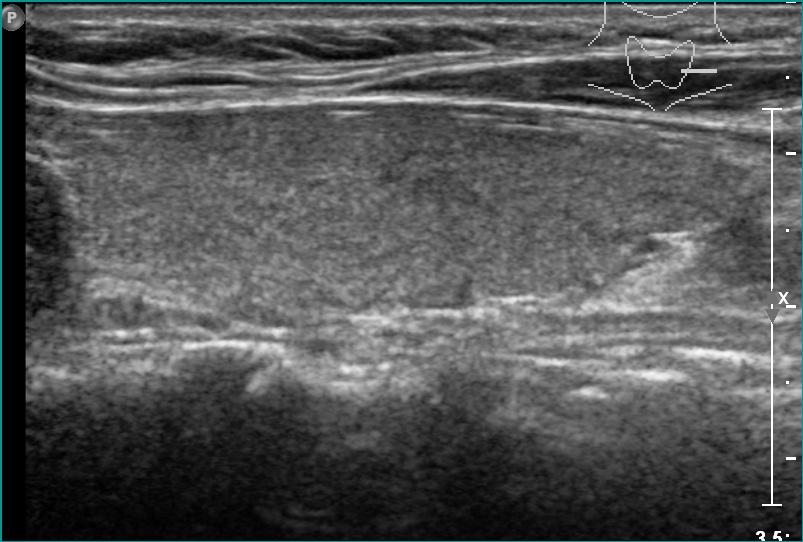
Neck ultrasound for thyroid disease.
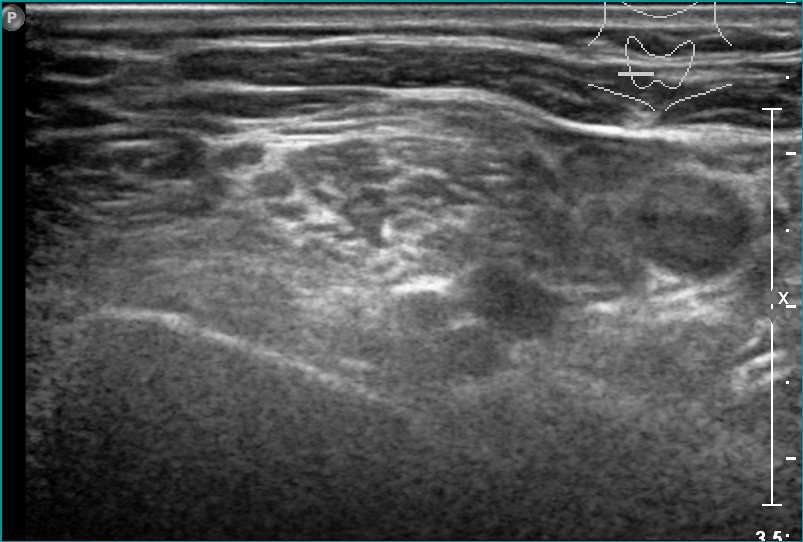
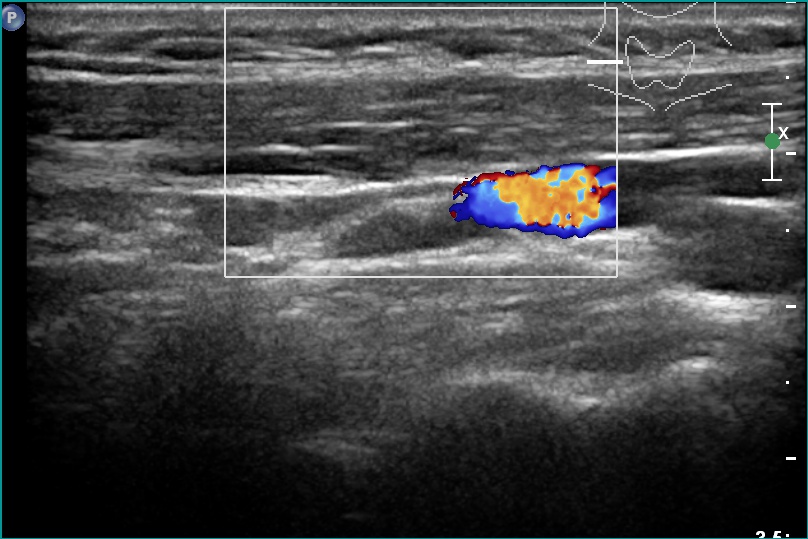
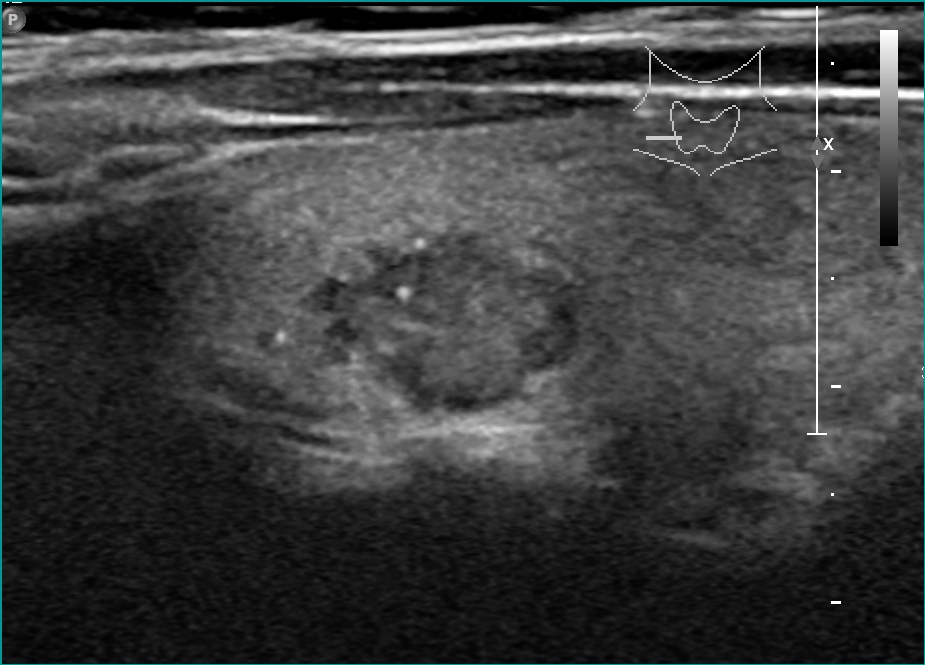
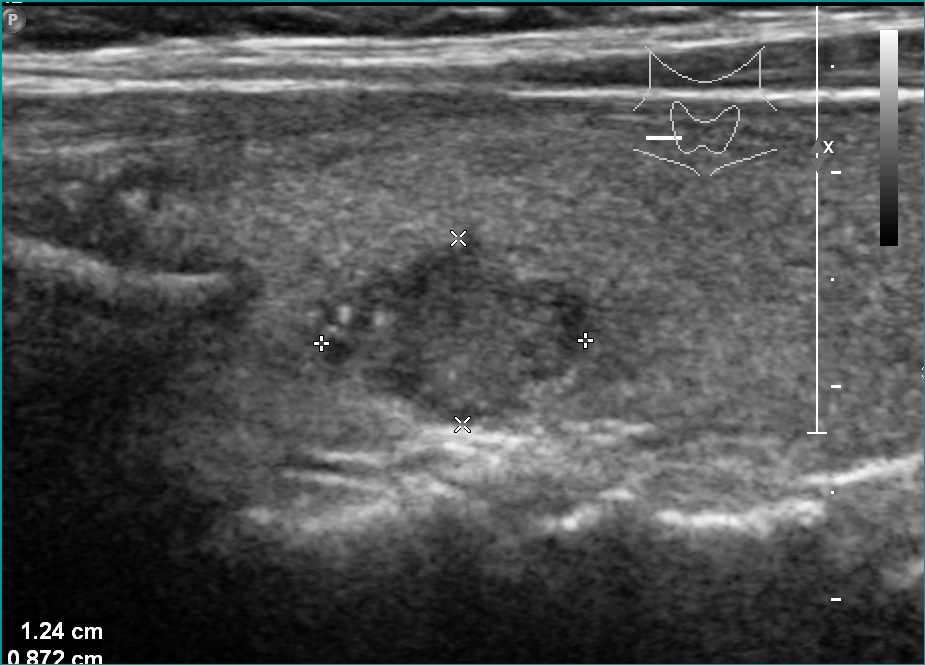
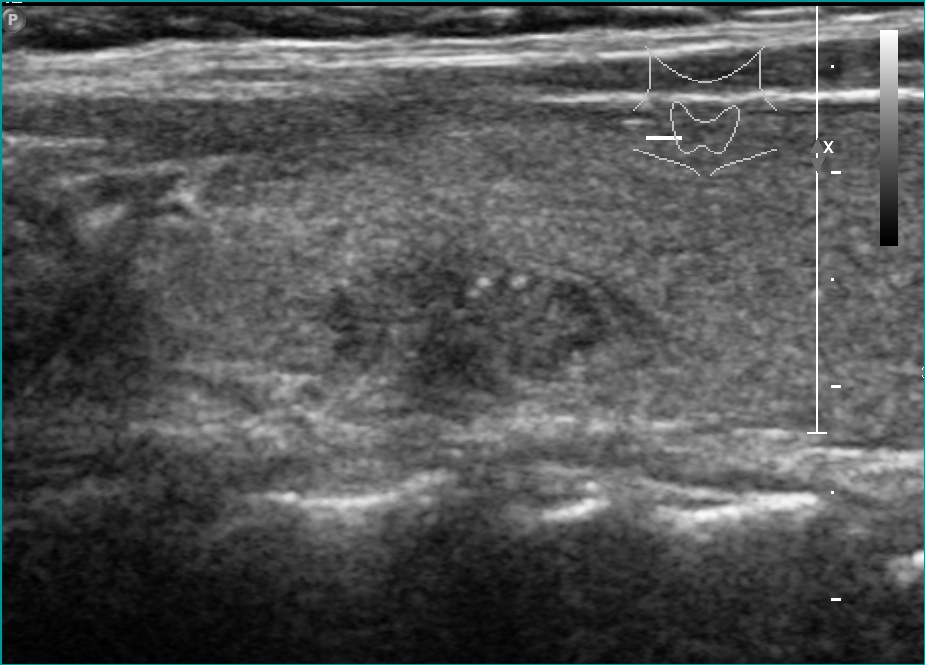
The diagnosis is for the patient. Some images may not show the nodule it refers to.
{"images": [{"image": 1, "mode": "B-mode", "plane": null, "calipers": false}, {"image": 2, "mode": "B-mode", "plane": null, "calipers": false}, {"image": 3, "mode": "colour Doppler", "plane": null, "calipers": false}, {"image": 4, "mode": "B-mode", "plane": null, "calipers": false}, {"image": 5, "mode": "B-mode", "plane": null, "calipers": true}, {"image": 6, "mode": "B-mode", "plane": null, "calipers": false}], "surgical_pathology": "malignant"}